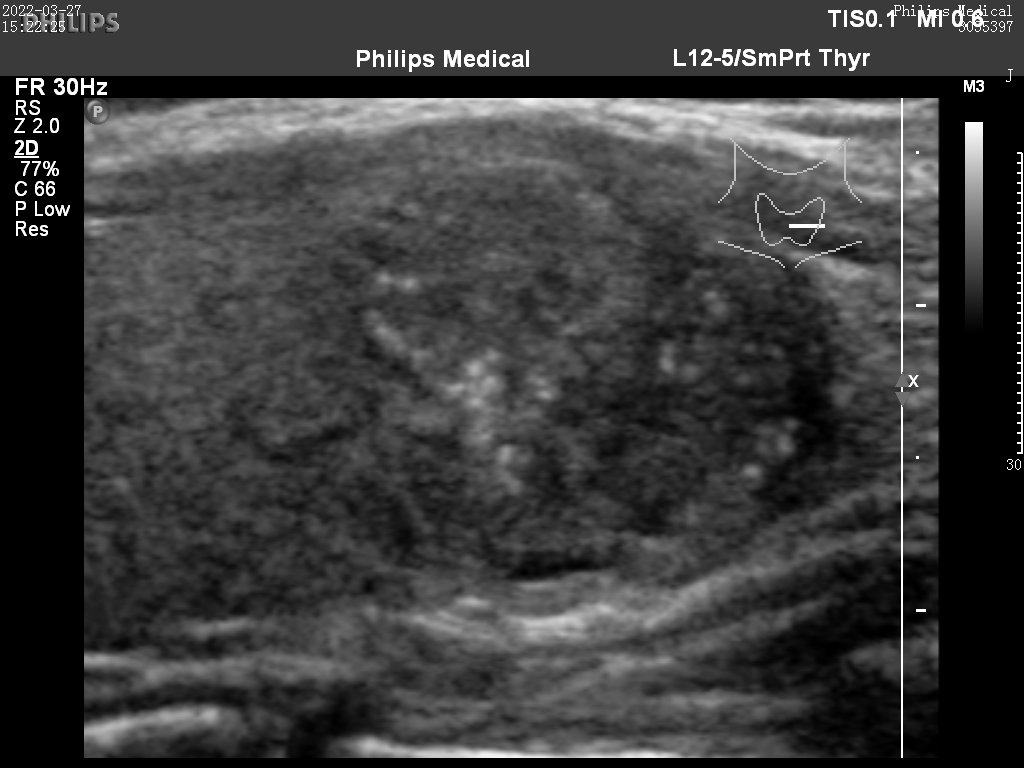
Ultrasound of the thyroid gland.
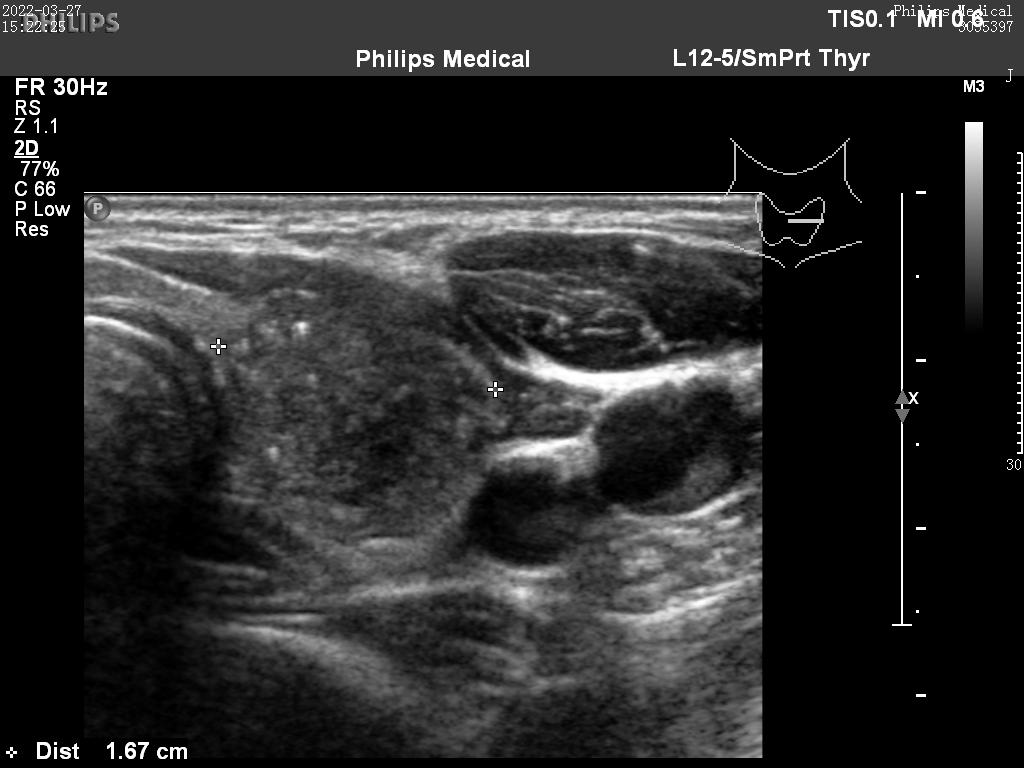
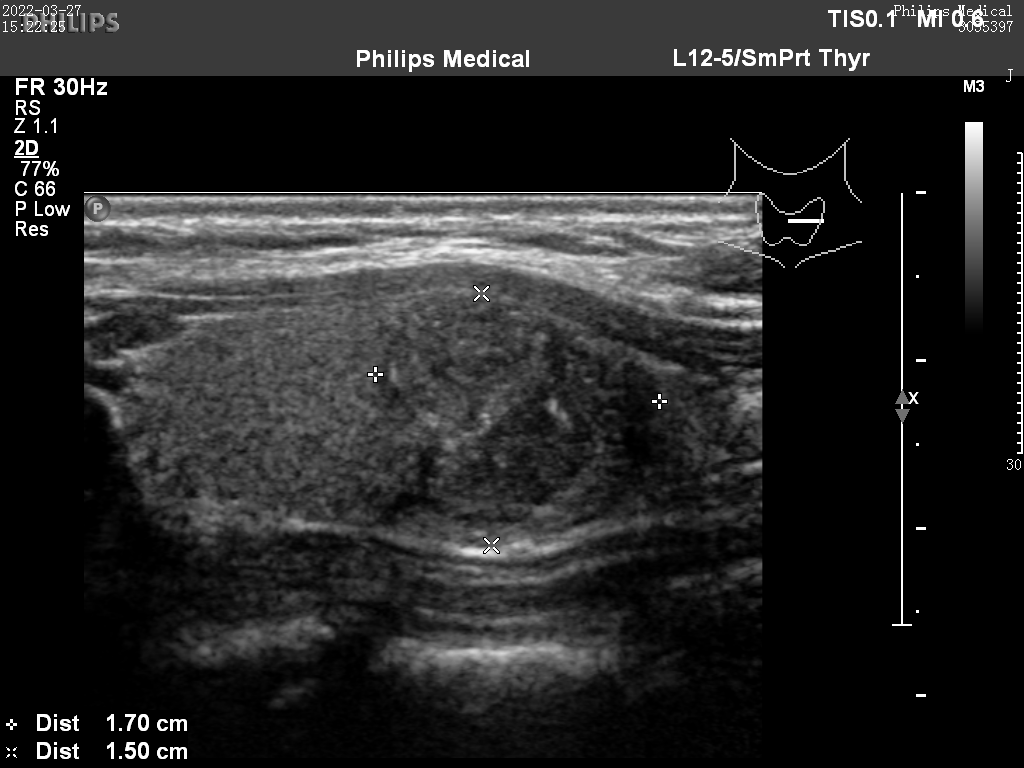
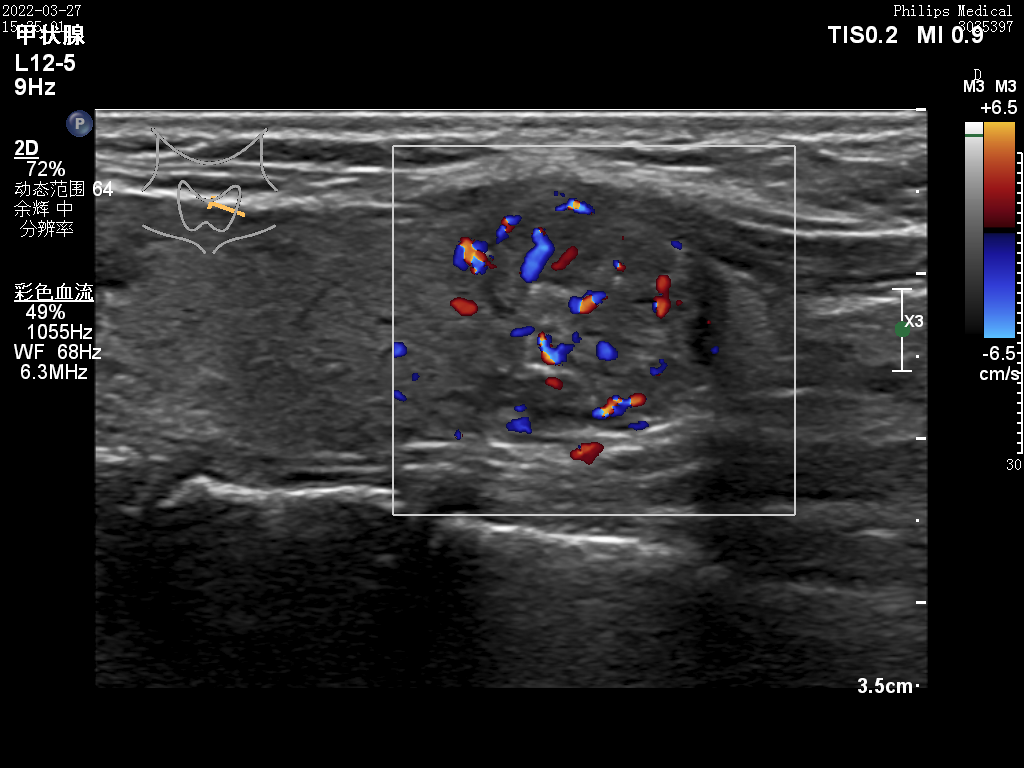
Grey-scale: images 1, 2 and 3. Colour Doppler: image 4. Transverse: image 2. Calipers on images 2 and 3.
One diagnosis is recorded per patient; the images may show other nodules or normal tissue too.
Histology (surgical specimen): malignant.